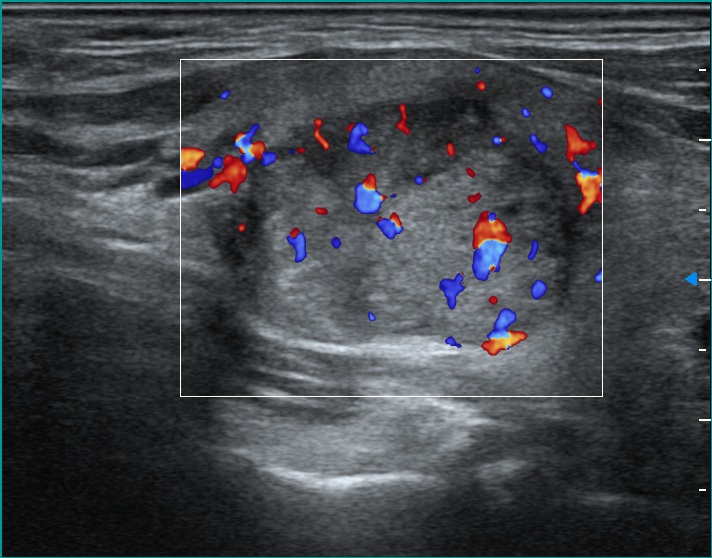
Neck ultrasound for thyroid disease.
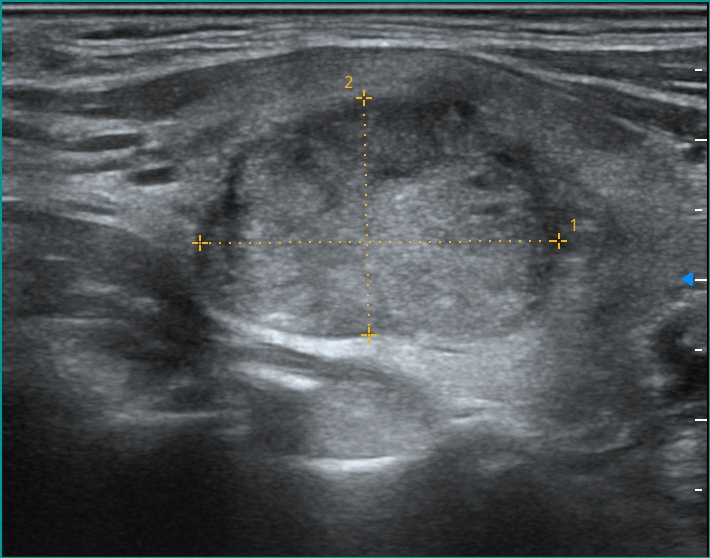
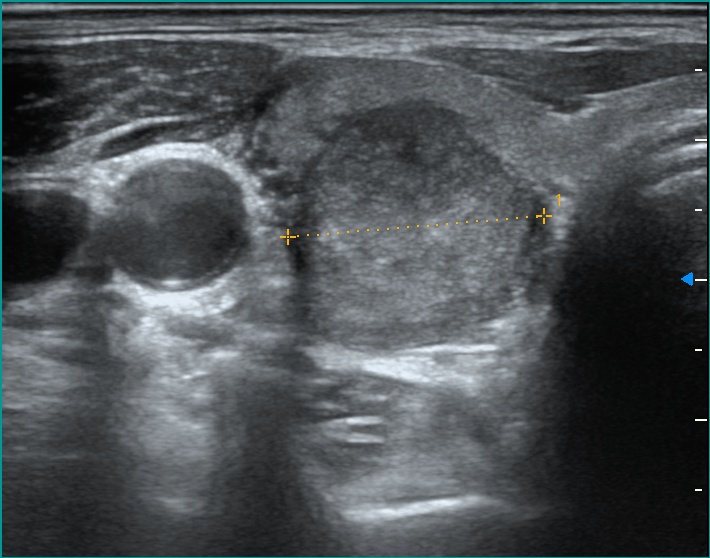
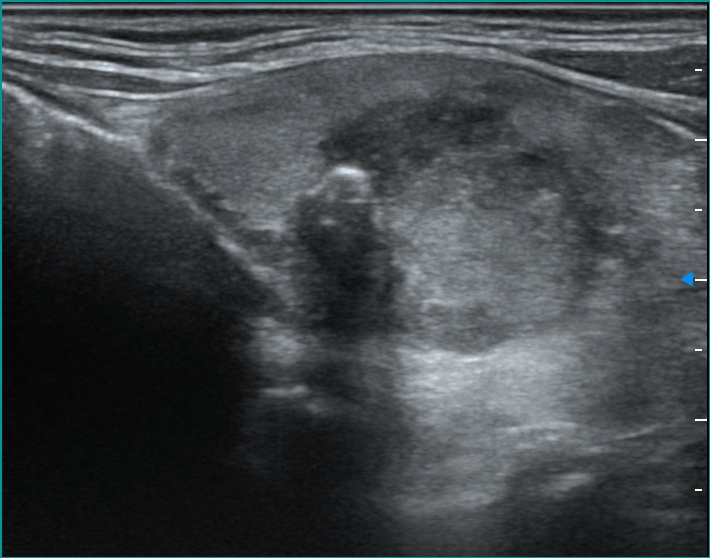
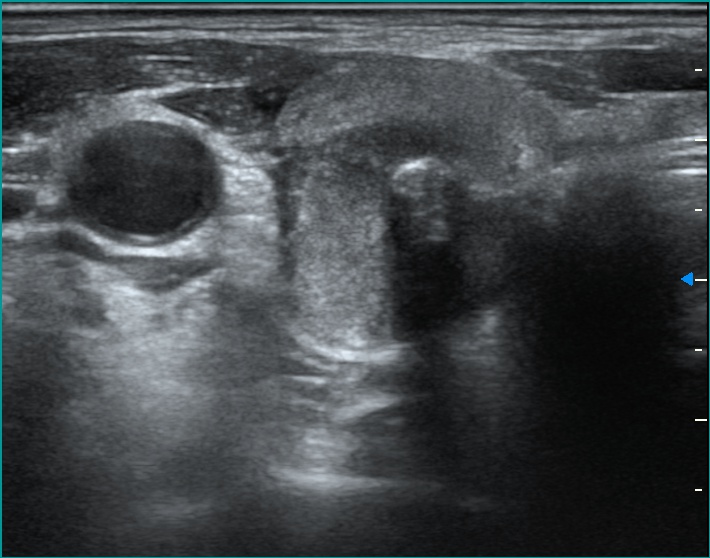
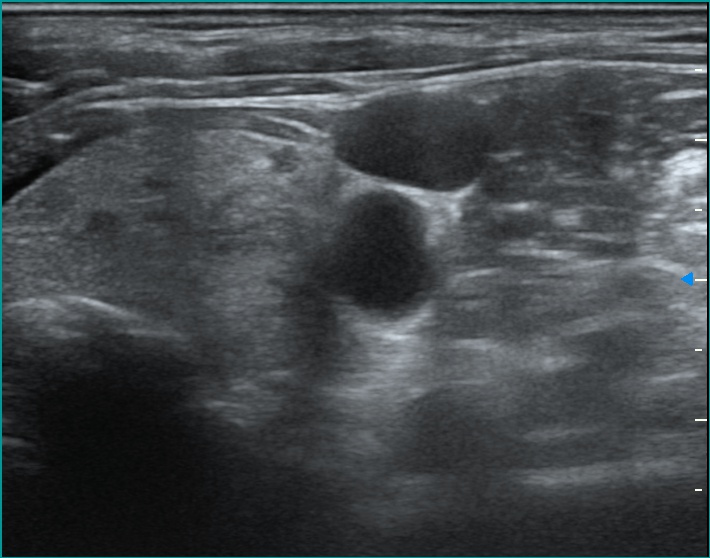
Grey-scale: images 2, 3, 4, 5 and 6. Colour flow Doppler: image 1. Transverse: images 3, 5 and 6. Calipers are placed on images 2 and 3.
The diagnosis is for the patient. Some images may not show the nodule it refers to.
Pathology outcome: malignant.